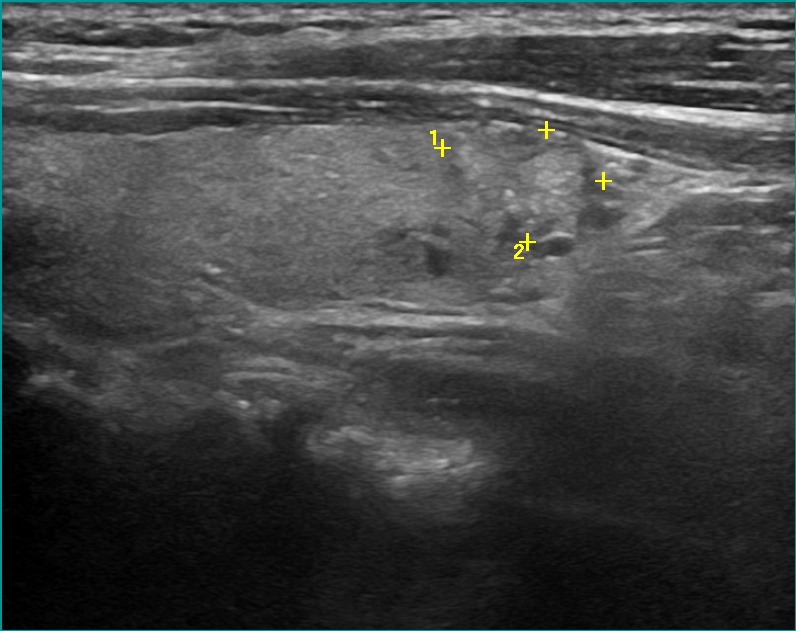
Thyroid and neck sonography.
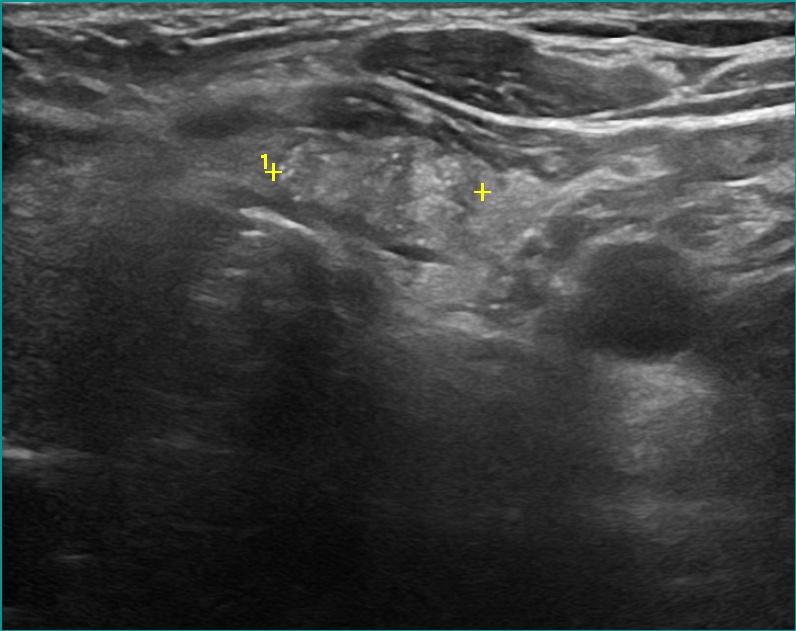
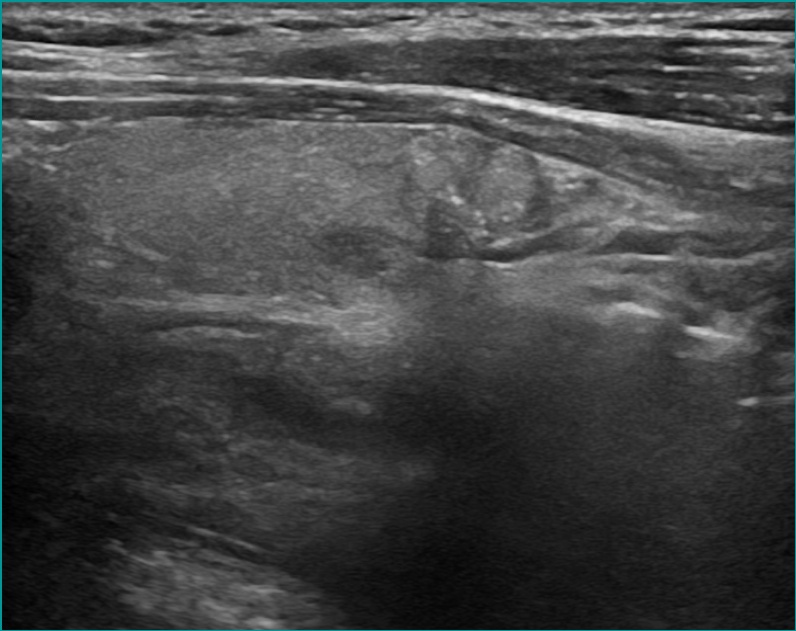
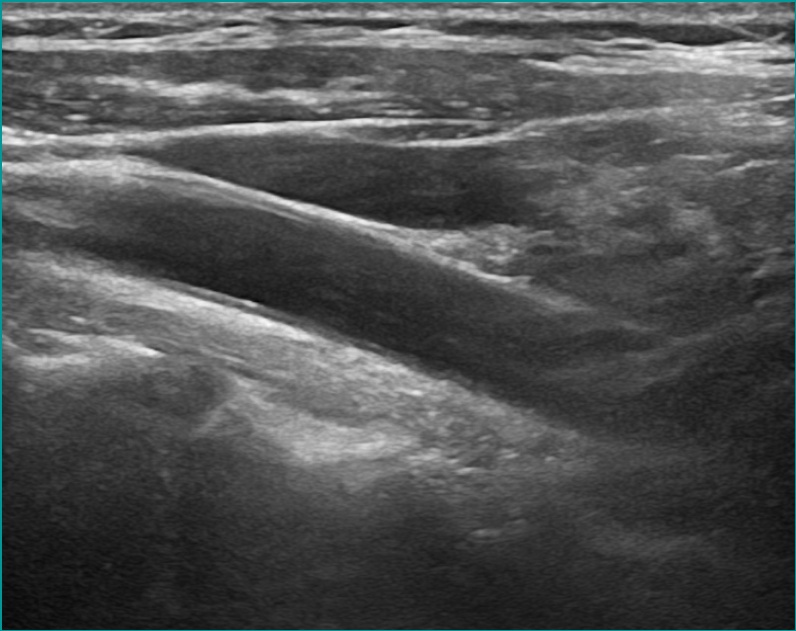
B-mode: all images. Transverse: image 2. Longitudinal: images 1 and 3. Calipers on images 1 and 2.
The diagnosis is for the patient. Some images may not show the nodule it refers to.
Surgical histology: malignant.